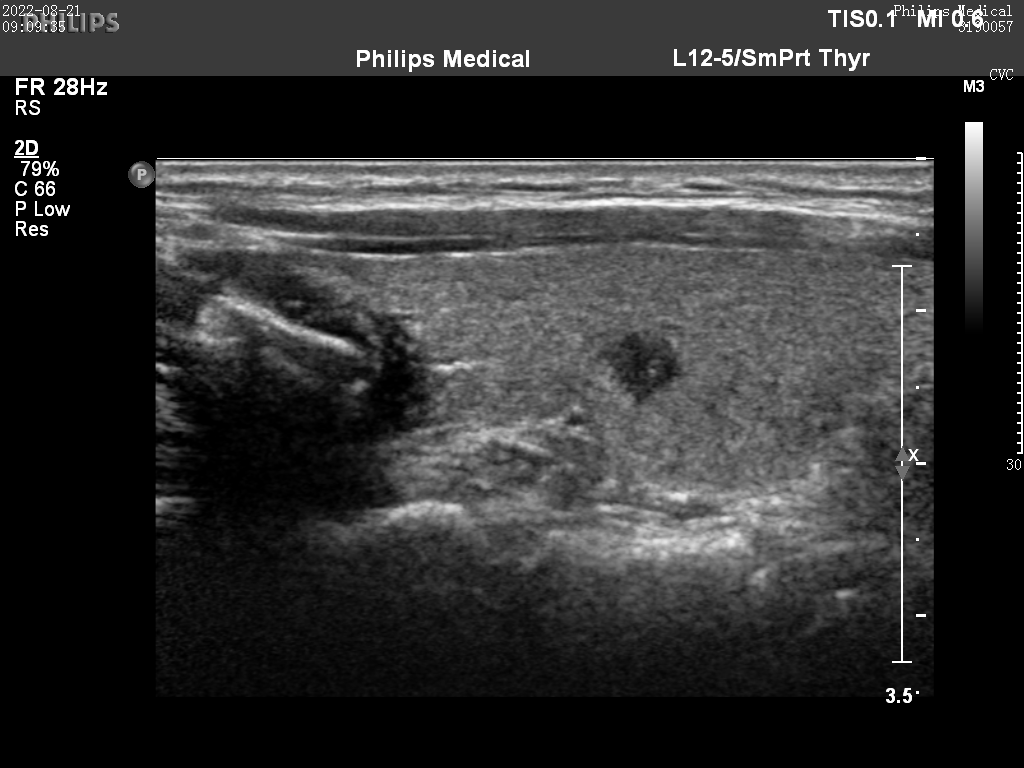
Thyroid and neck sonography.
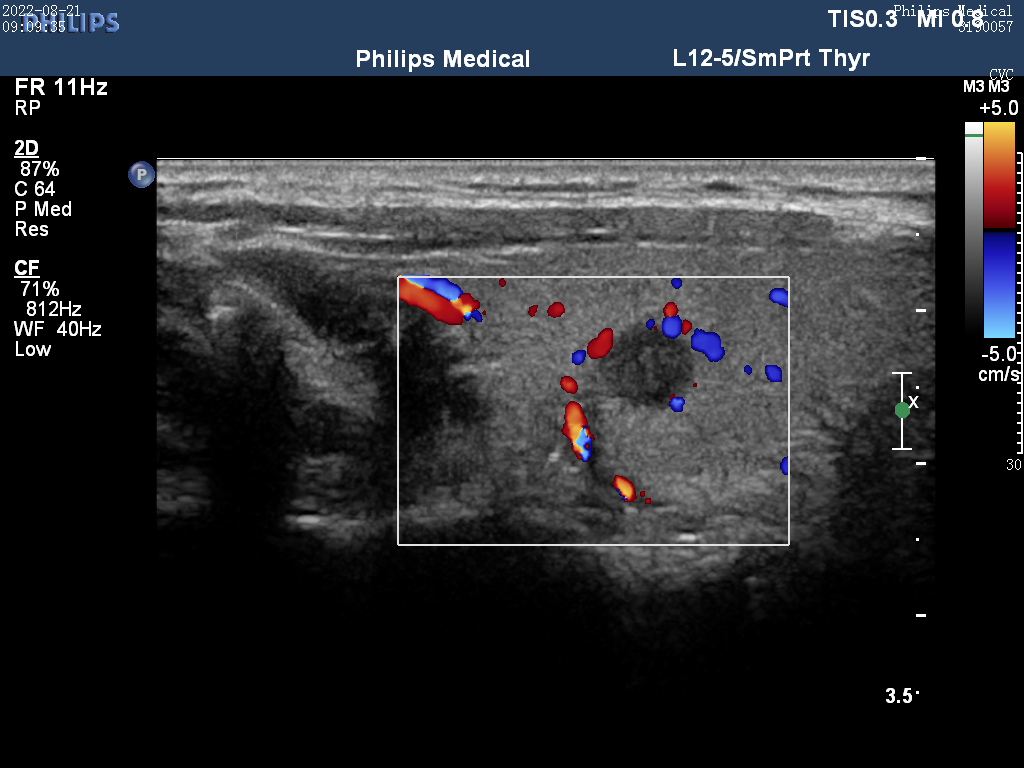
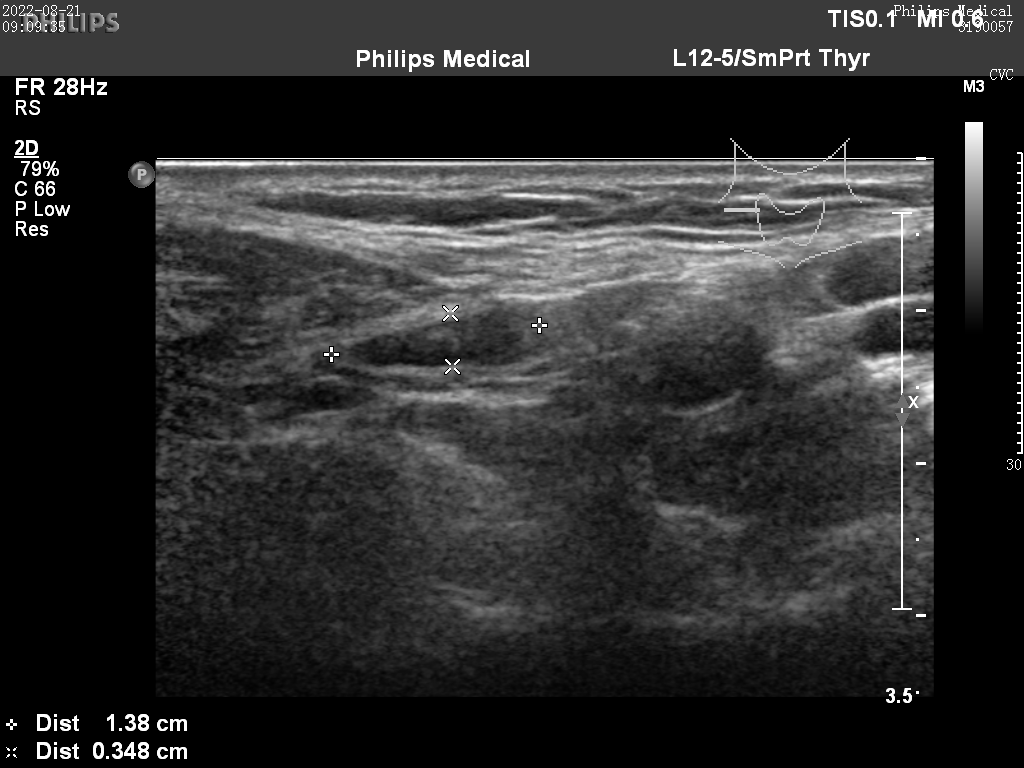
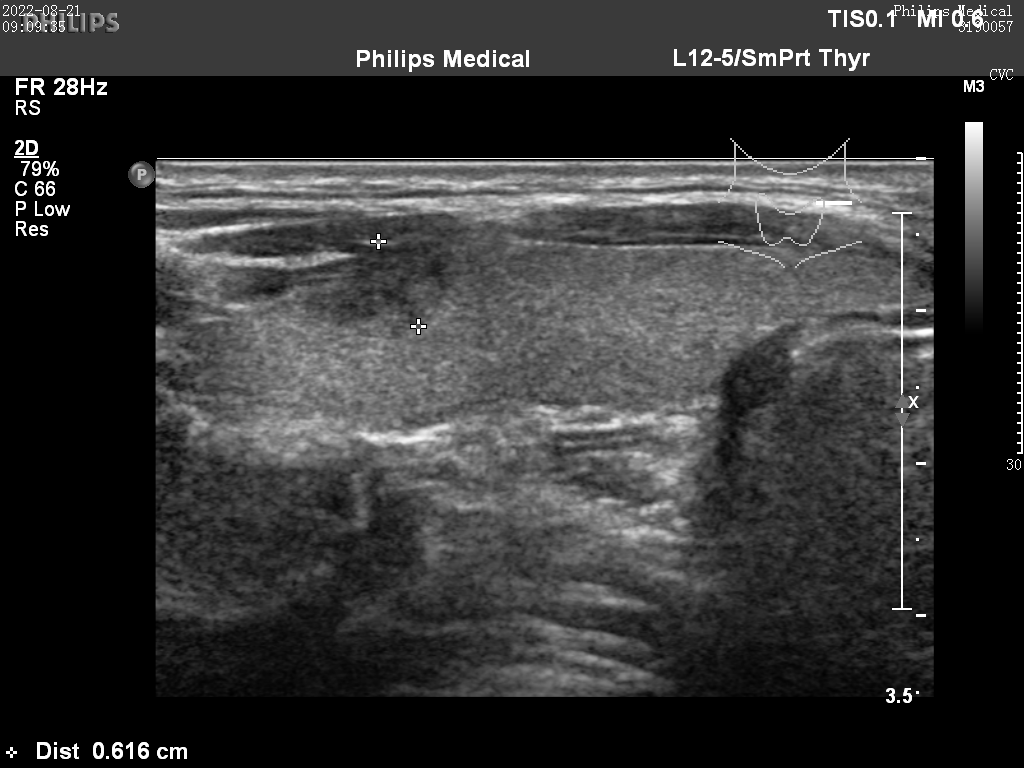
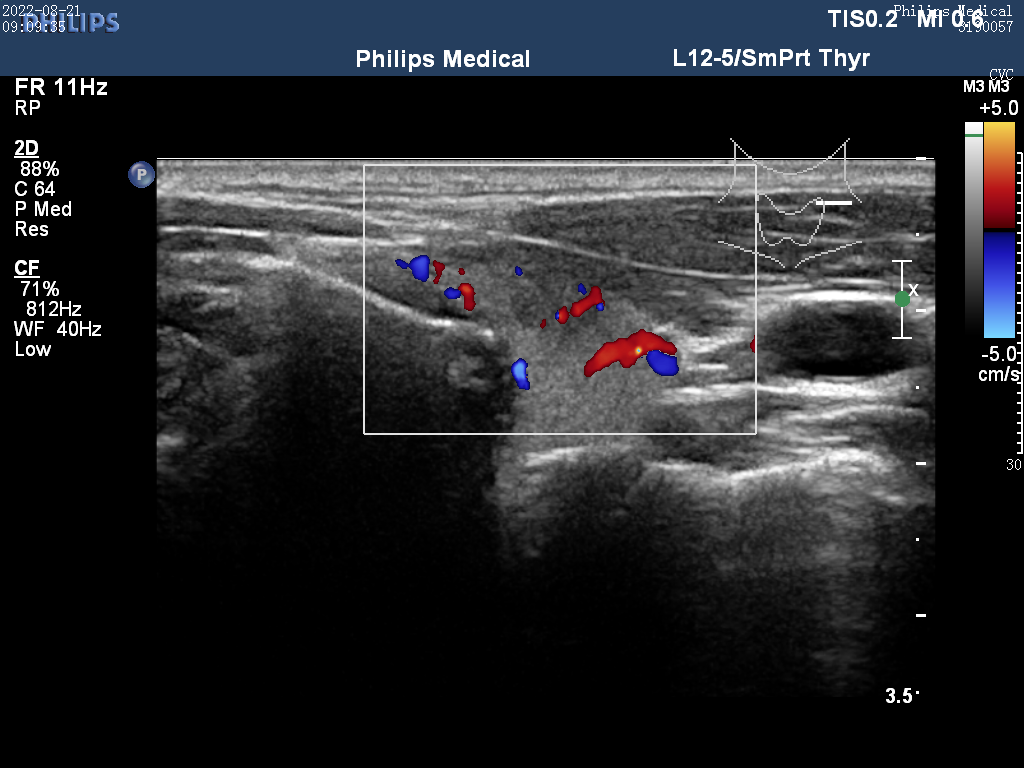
B-mode: images 1, 3 and 4. Colour flow Doppler: images 2 and 5. Transverse: images 1, 4 and 5. Calipers are placed on images 3 and 4.
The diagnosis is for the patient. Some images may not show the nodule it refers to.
The thyroid tissue removed at surgery was malignant on histology.